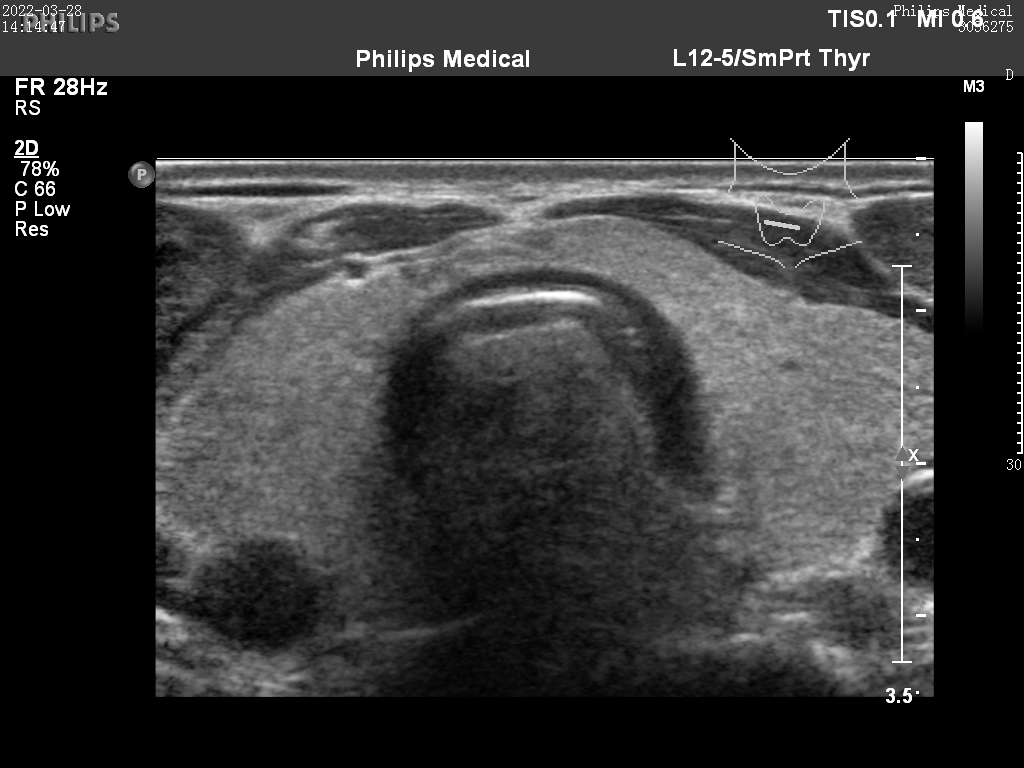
Thyroid ultrasound examination, with neck views.
Image 1: B-mode, transverse.
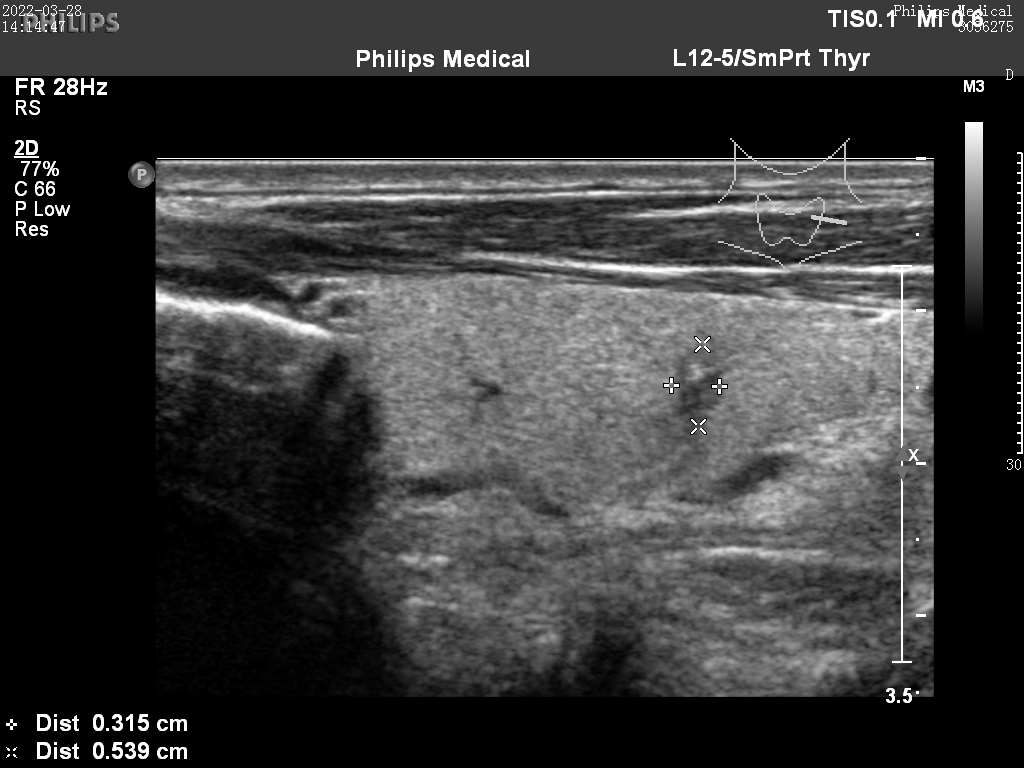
Image 2: B-mode, calipers placed.
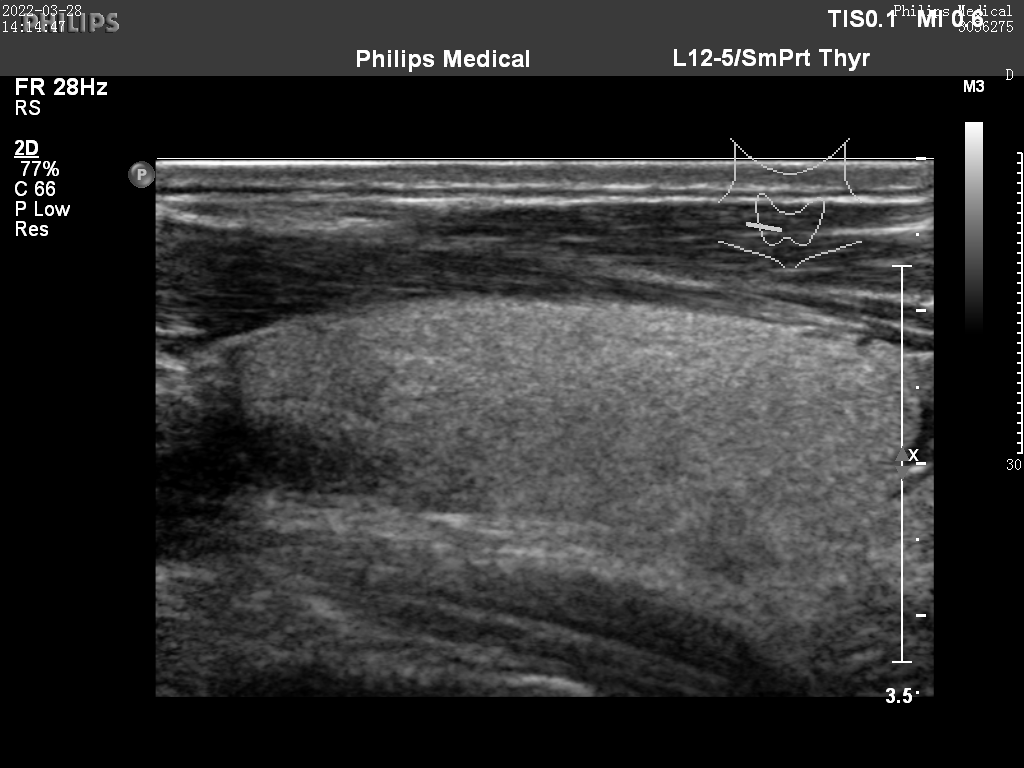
Image 3: B-mode, longitudinal.
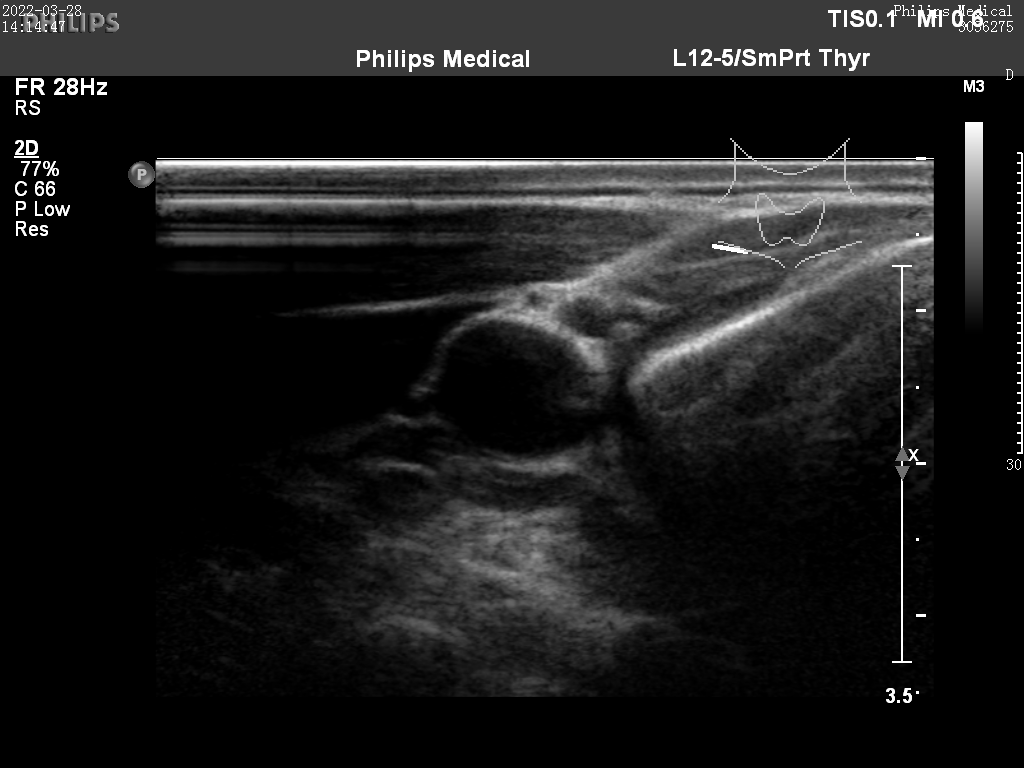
Image 4: B-mode.
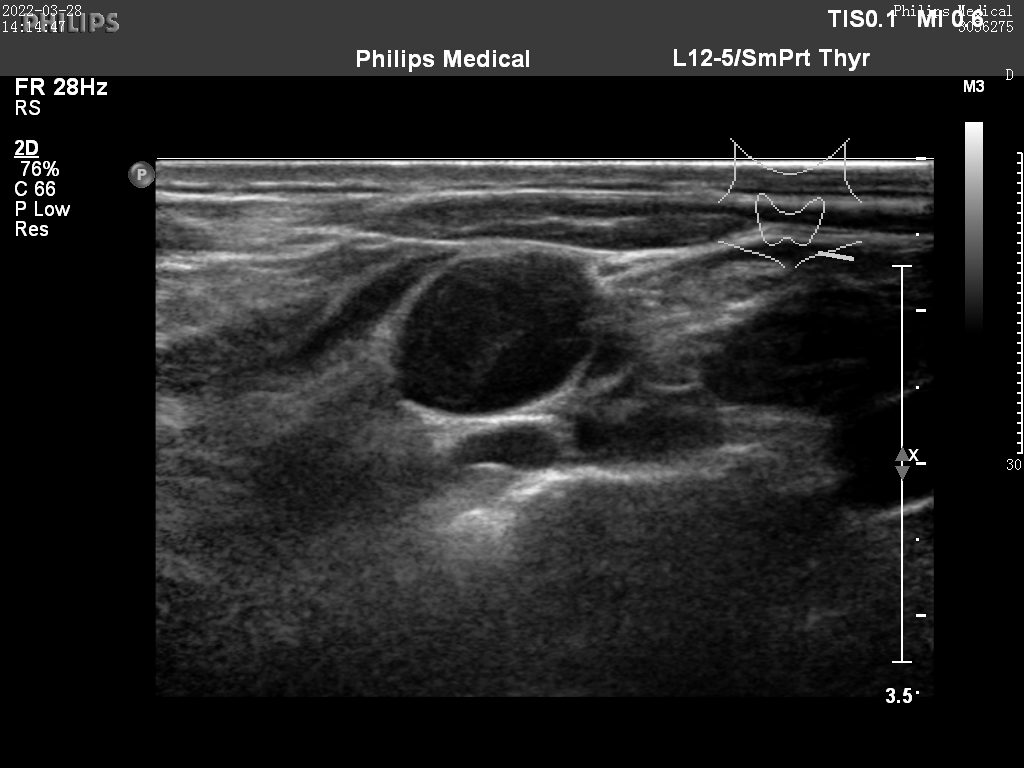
Image 5: B-mode.
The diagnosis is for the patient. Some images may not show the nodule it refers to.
The patient had thyroid surgery, and histology showed a malignant tumour.